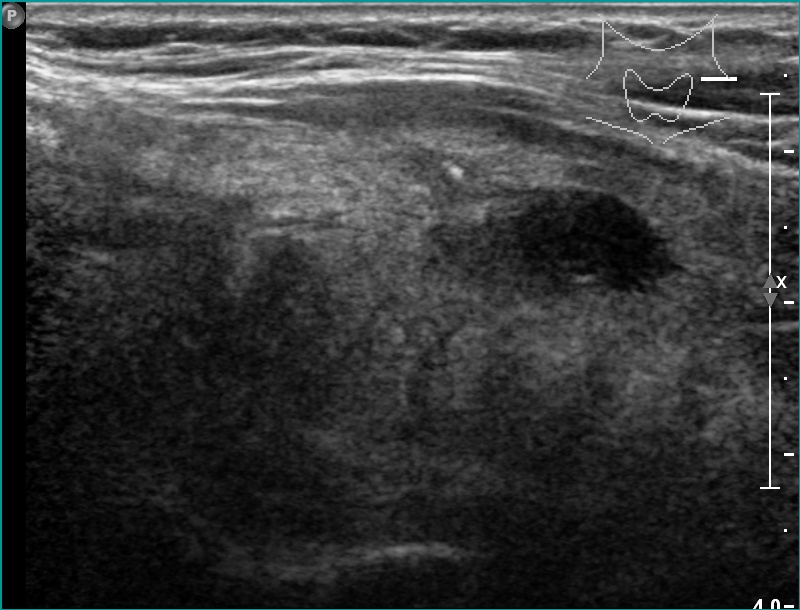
Thyroid ultrasound examination.
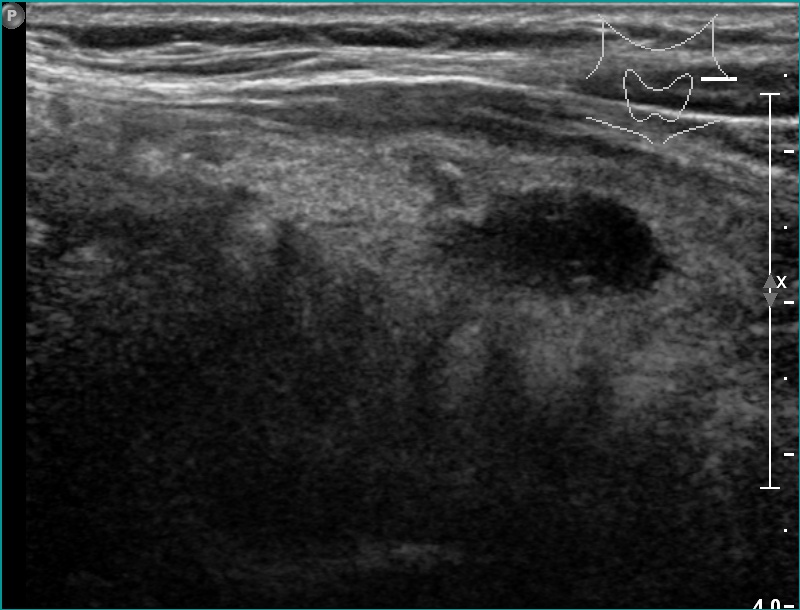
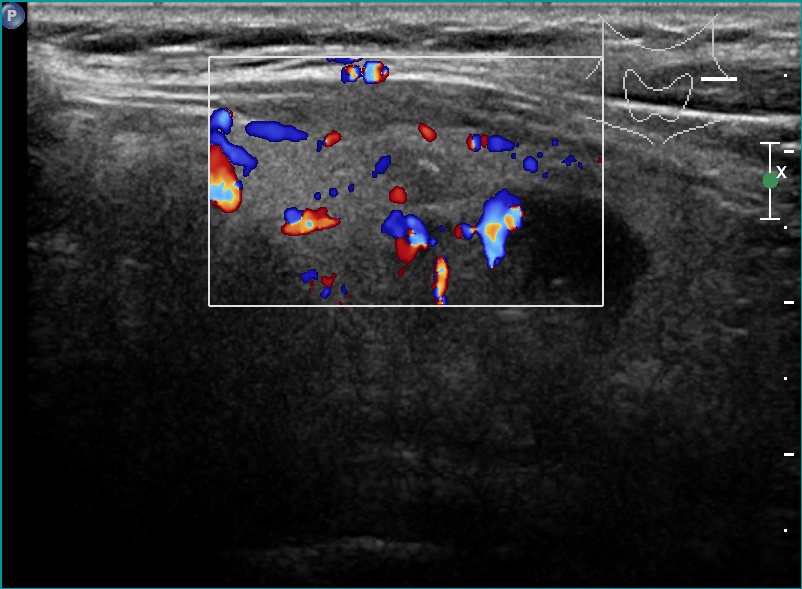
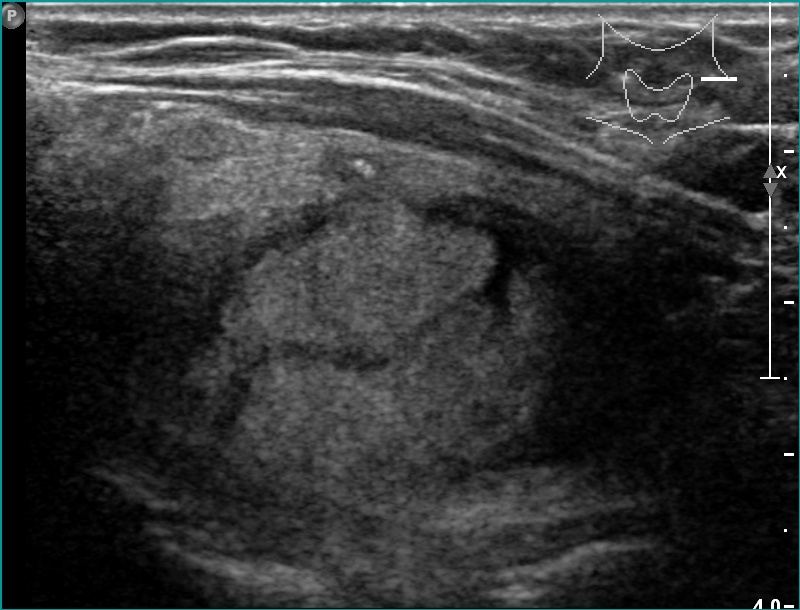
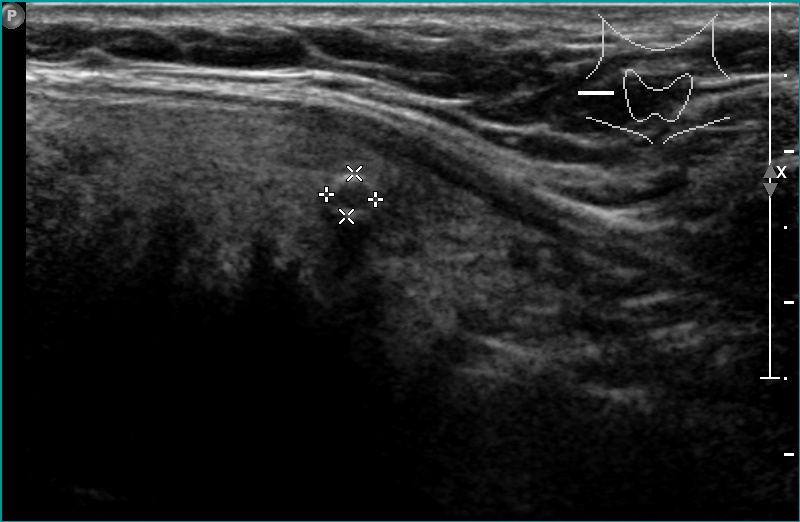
B-mode: images 1, 2, 4 and 5. Colour Doppler: image 3. Transverse: all images. Calipers on image 5.
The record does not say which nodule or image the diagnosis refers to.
Pathology after thyroid surgery: malignant.